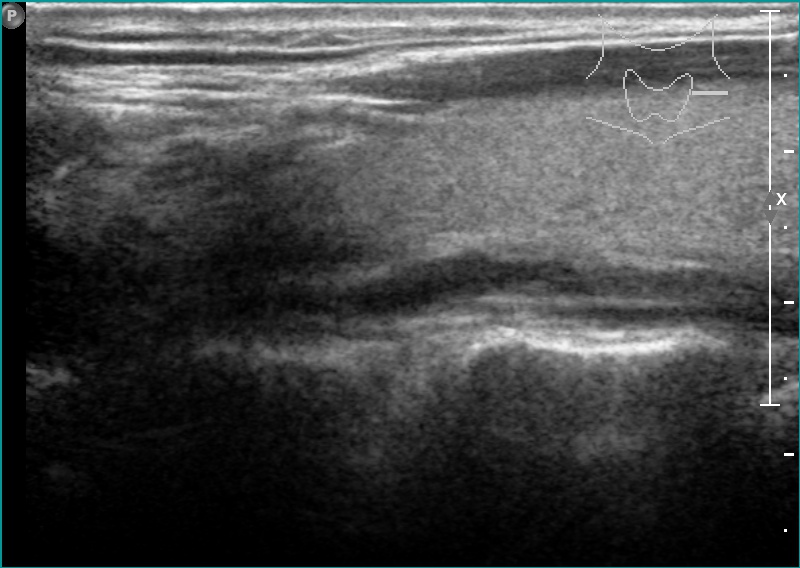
Ultrasound of the thyroid gland.
Image 1: B-mode.
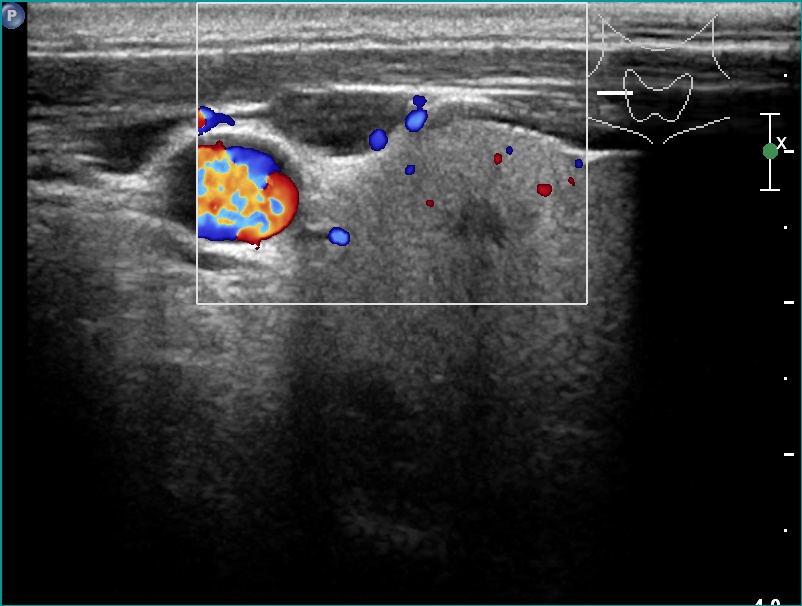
Image 2: Colour flow Doppler, transverse.
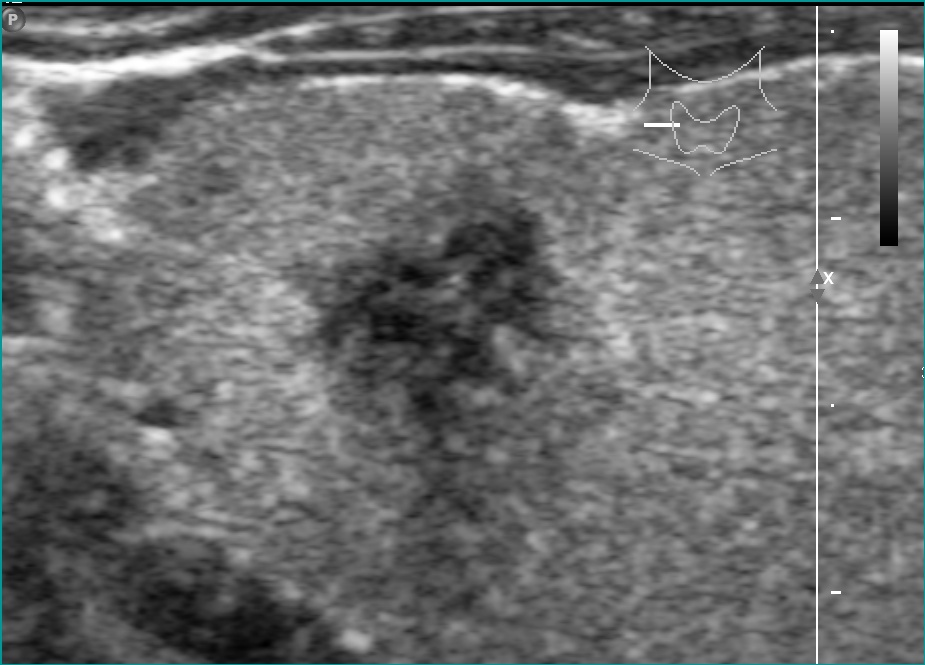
Image 3: B-mode, transverse.
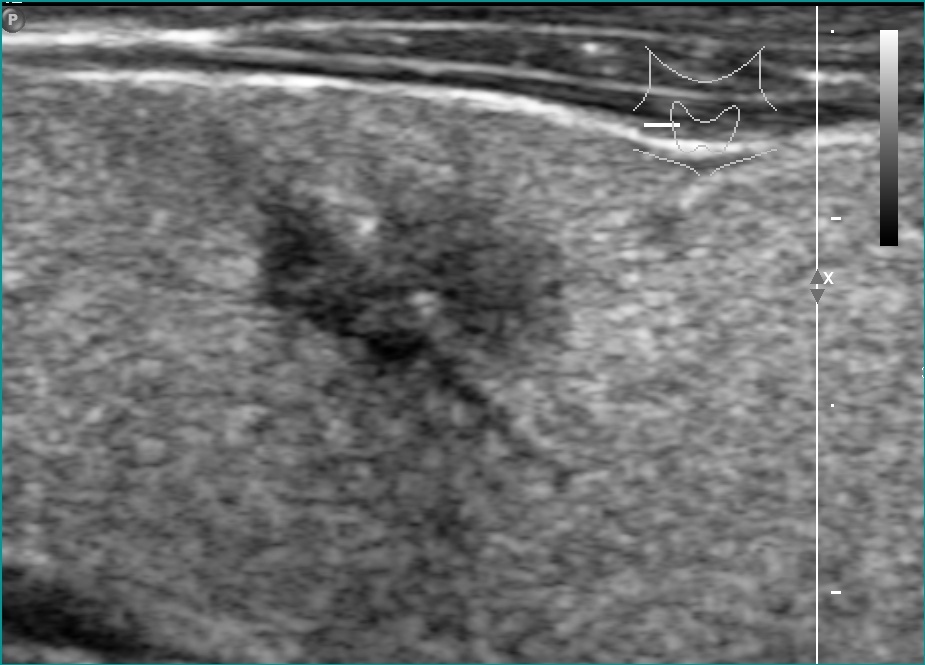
Image 4: B-mode, transverse.
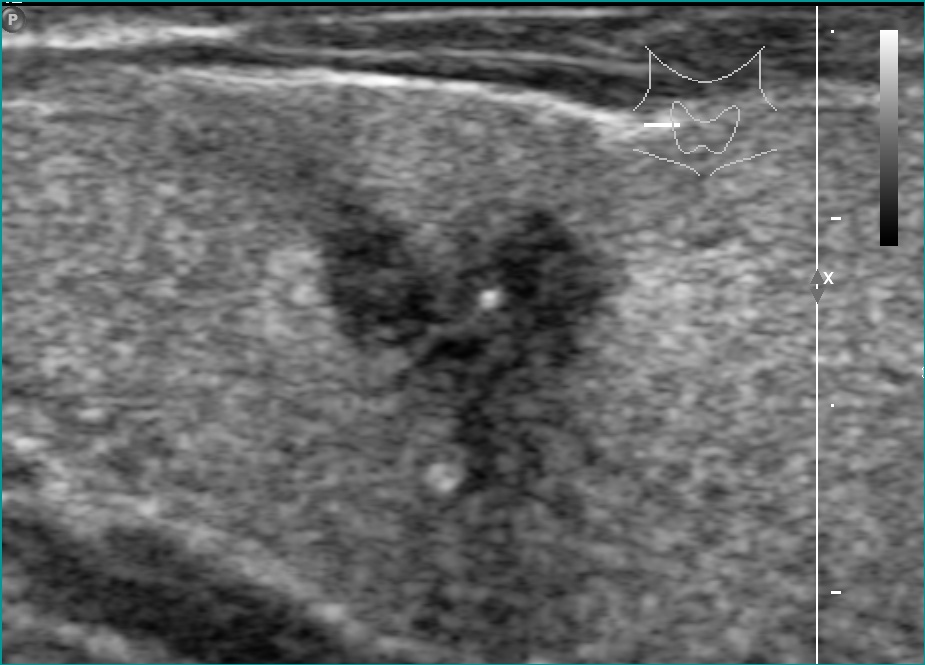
Image 5: B-mode.
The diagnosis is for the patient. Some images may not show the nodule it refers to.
Pathology after thyroid surgery: malignant.